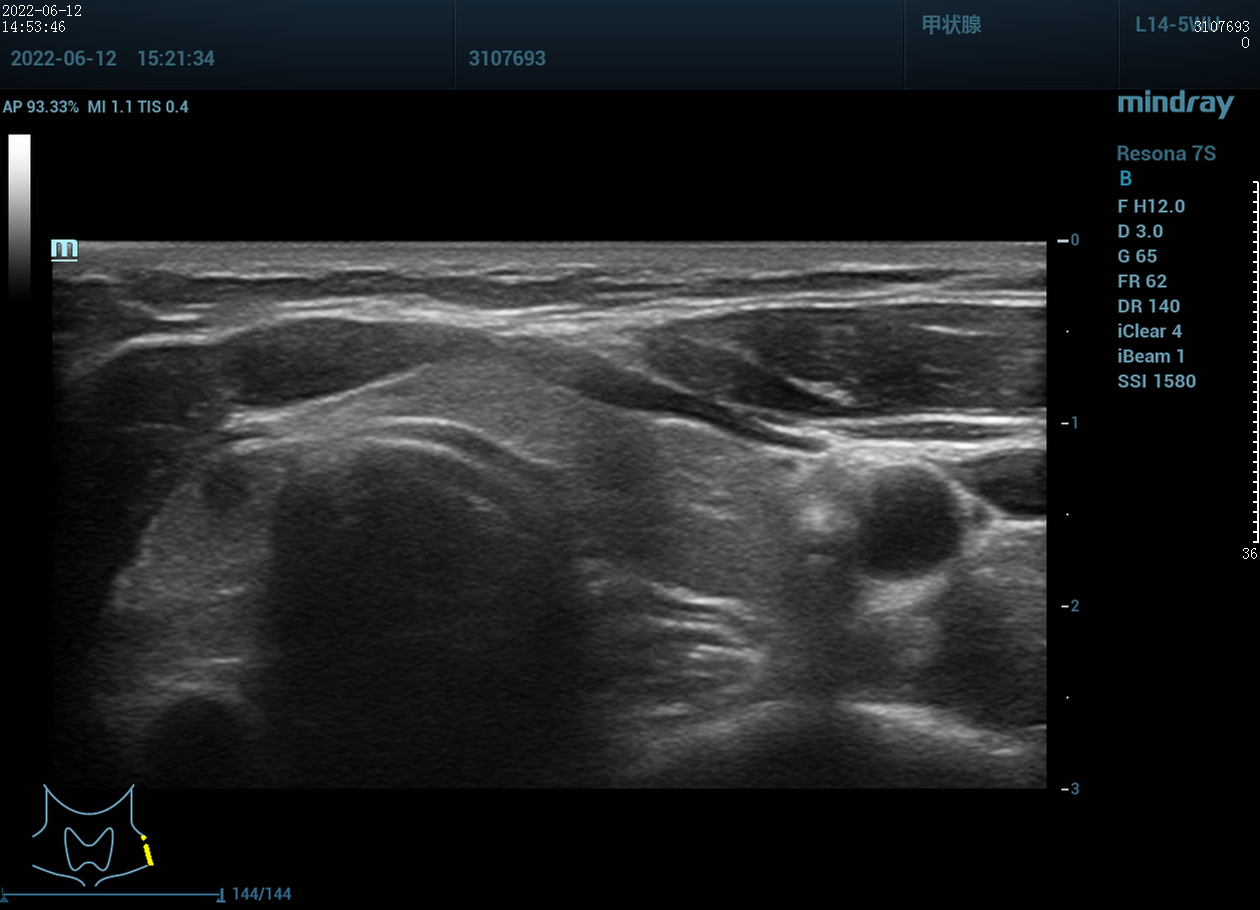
Ultrasound of the thyroid and neck.
Image 1: B-mode.
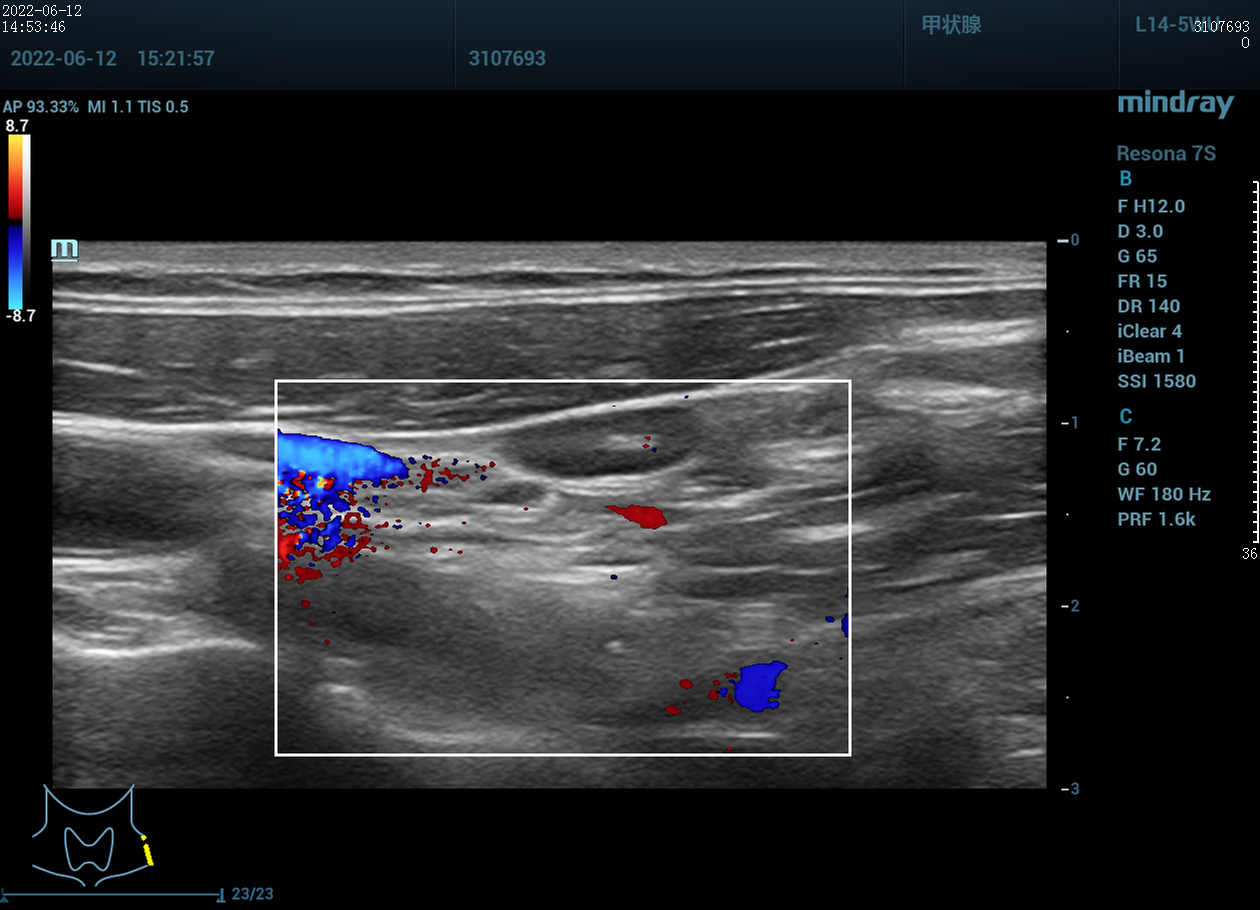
Image 2: Colour Doppler.
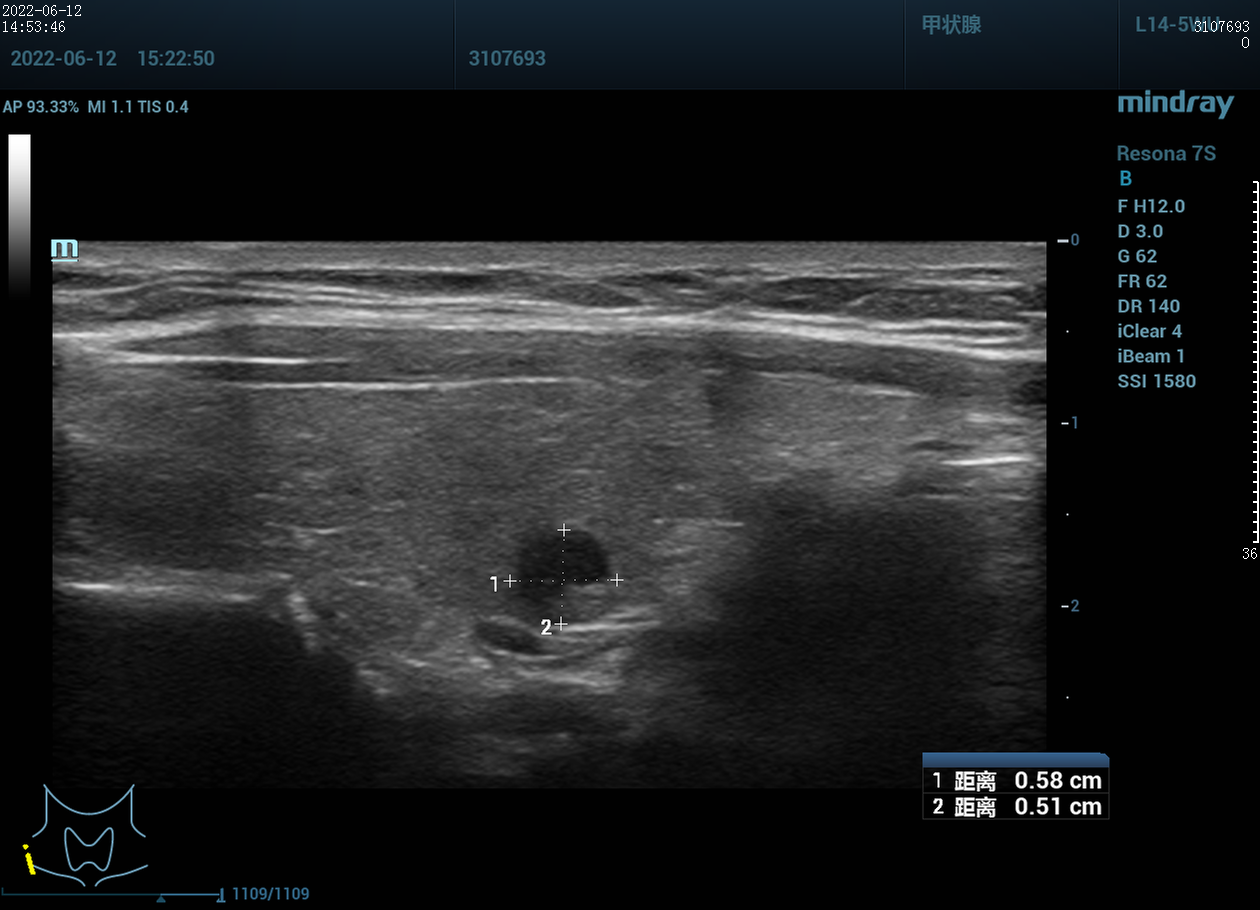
Image 3: B-mode, with calipers.
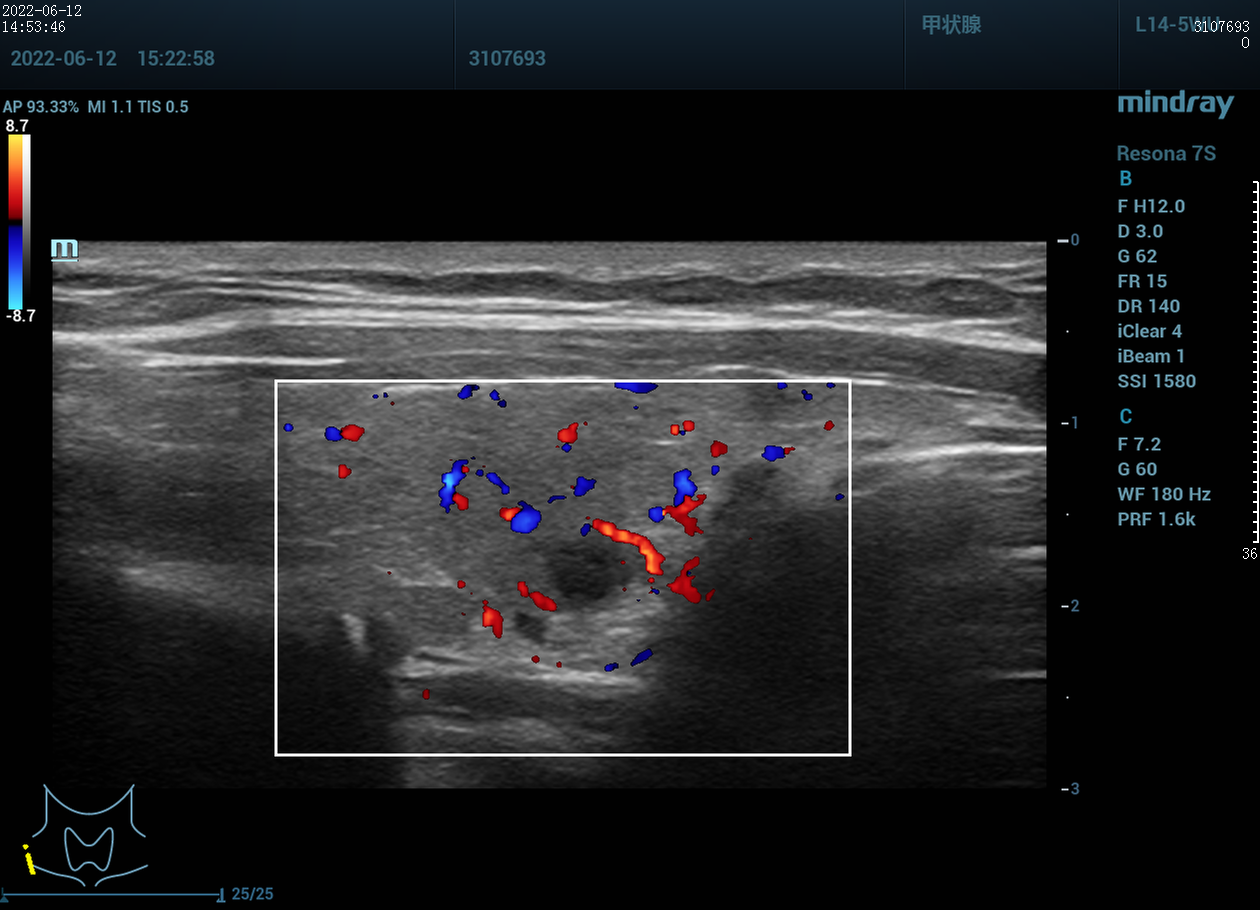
Image 4: Colour Doppler.
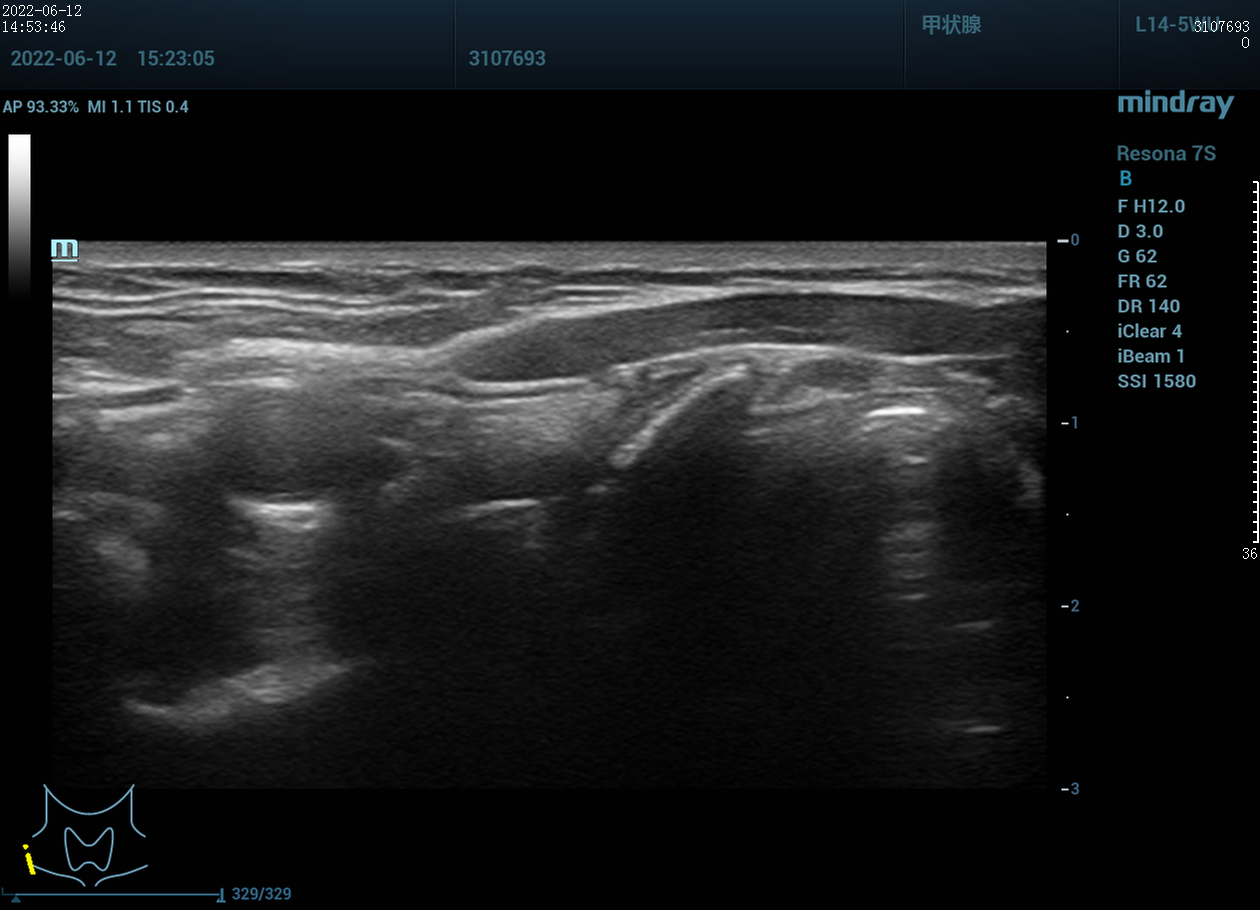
Image 5: B-mode.
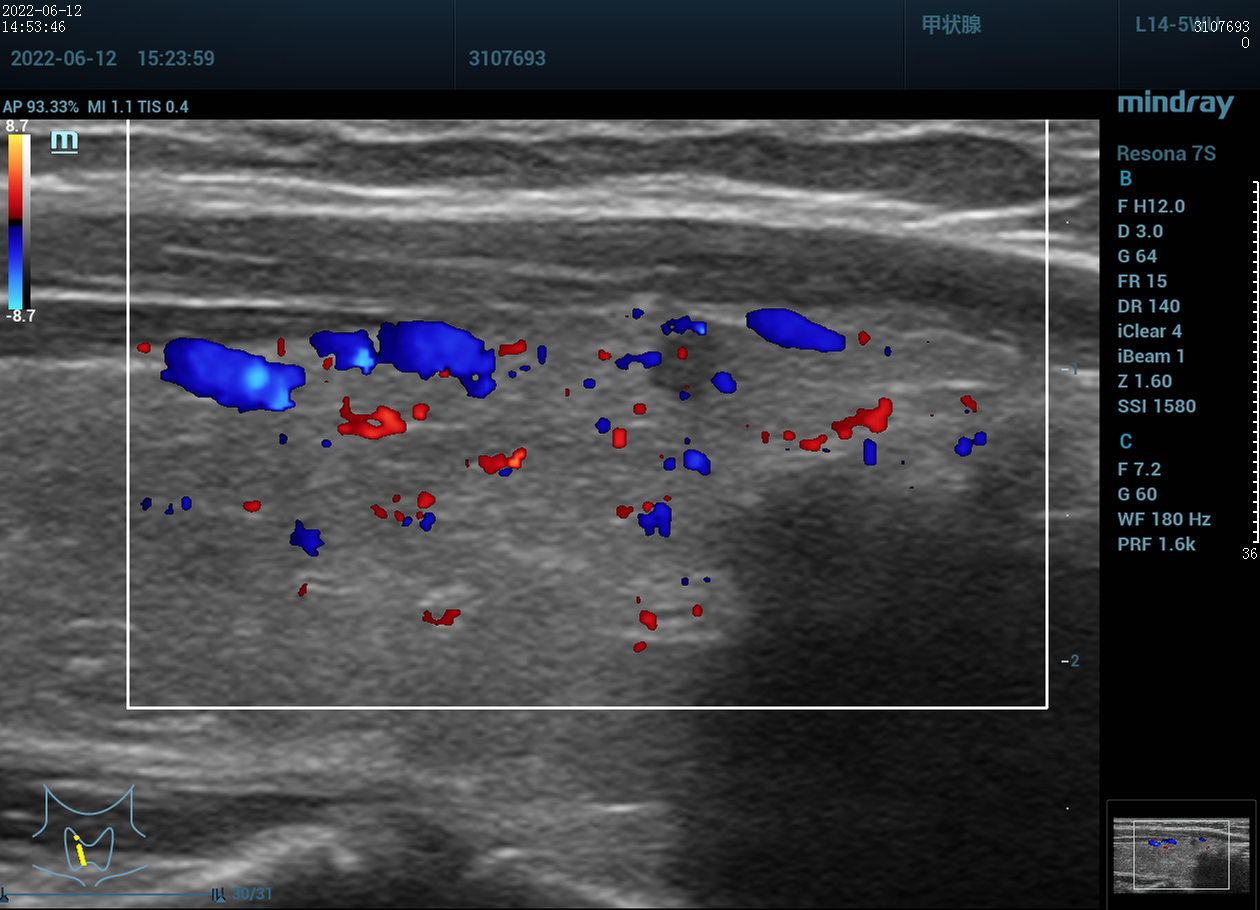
Image 6: Colour Doppler, longitudinal.
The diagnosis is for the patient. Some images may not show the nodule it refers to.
Surgical histology: malignant.